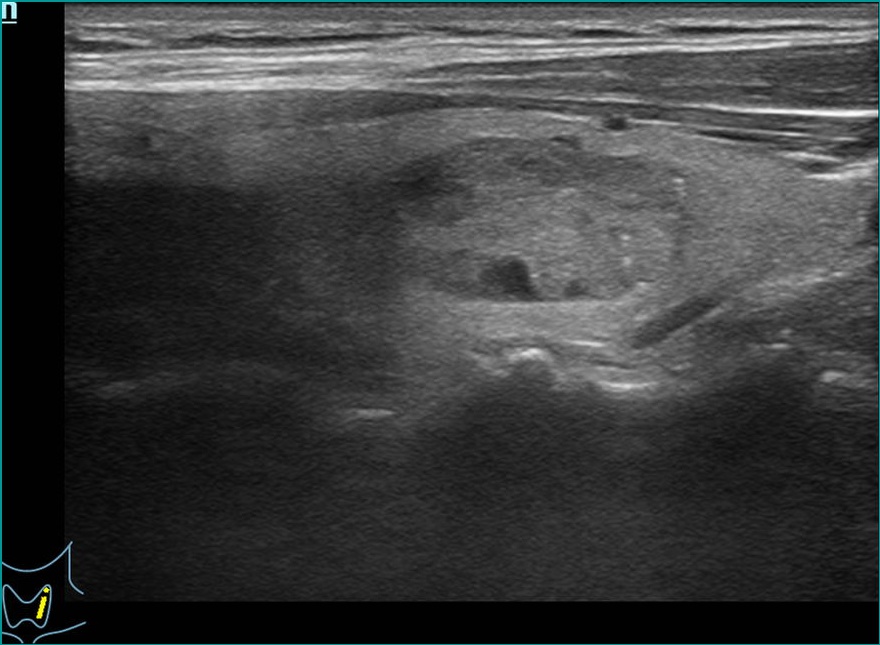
Ultrasound of the thyroid and neck.
Image 1: Grey-scale, longitudinal.
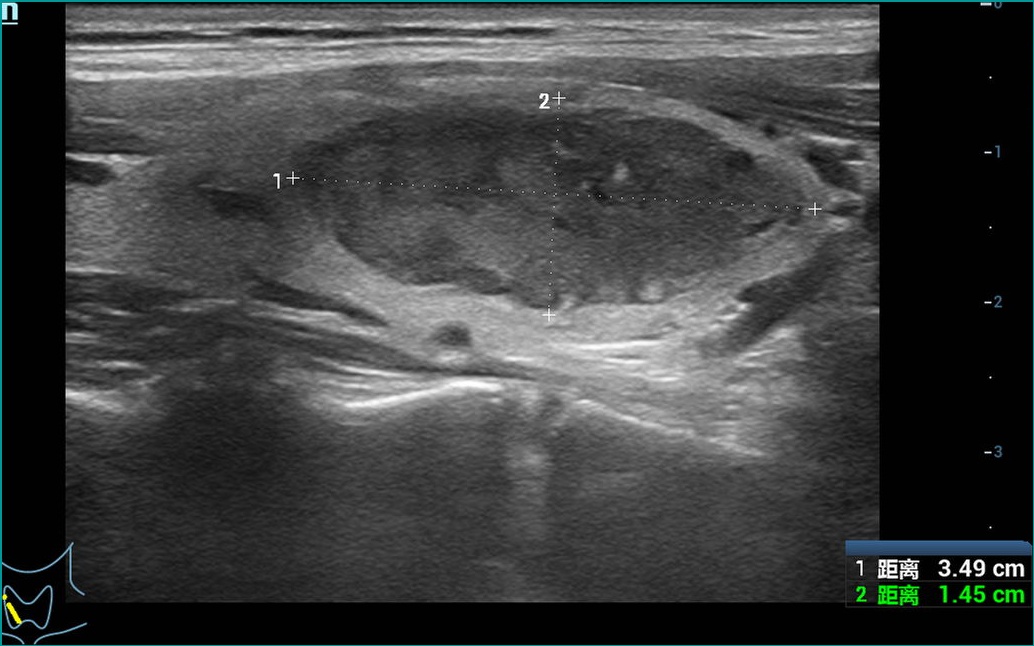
Image 2: Grey-scale, with calipers.
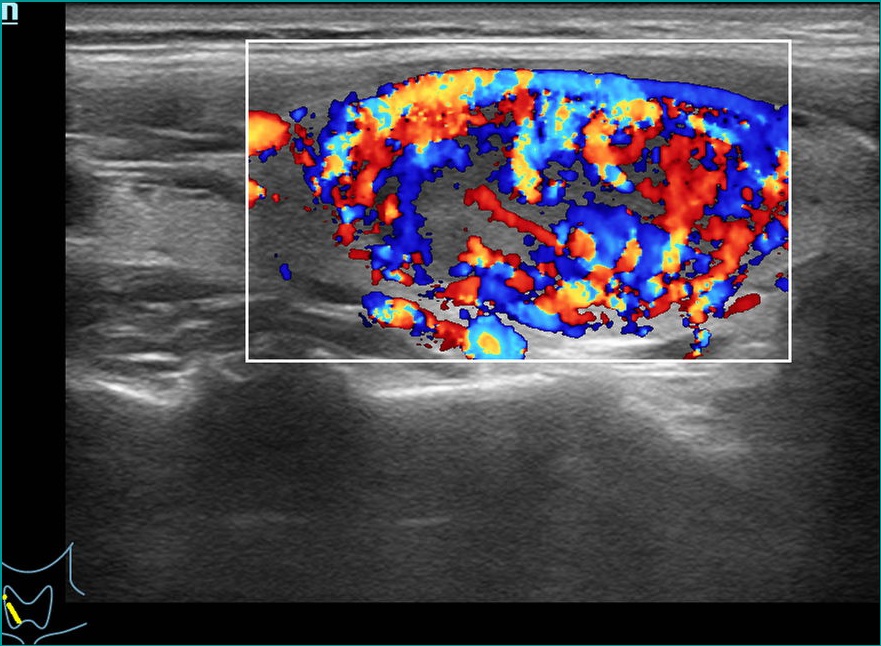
Image 3: Colour flow Doppler.
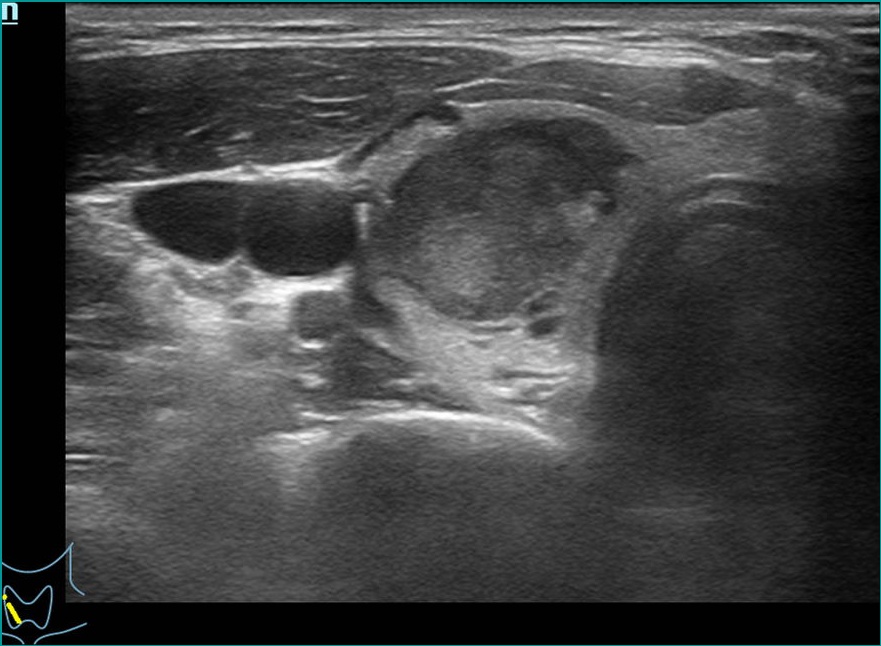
Image 4: Grey-scale.
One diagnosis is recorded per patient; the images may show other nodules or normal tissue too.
The thyroid tissue removed at surgery was malignant on histology.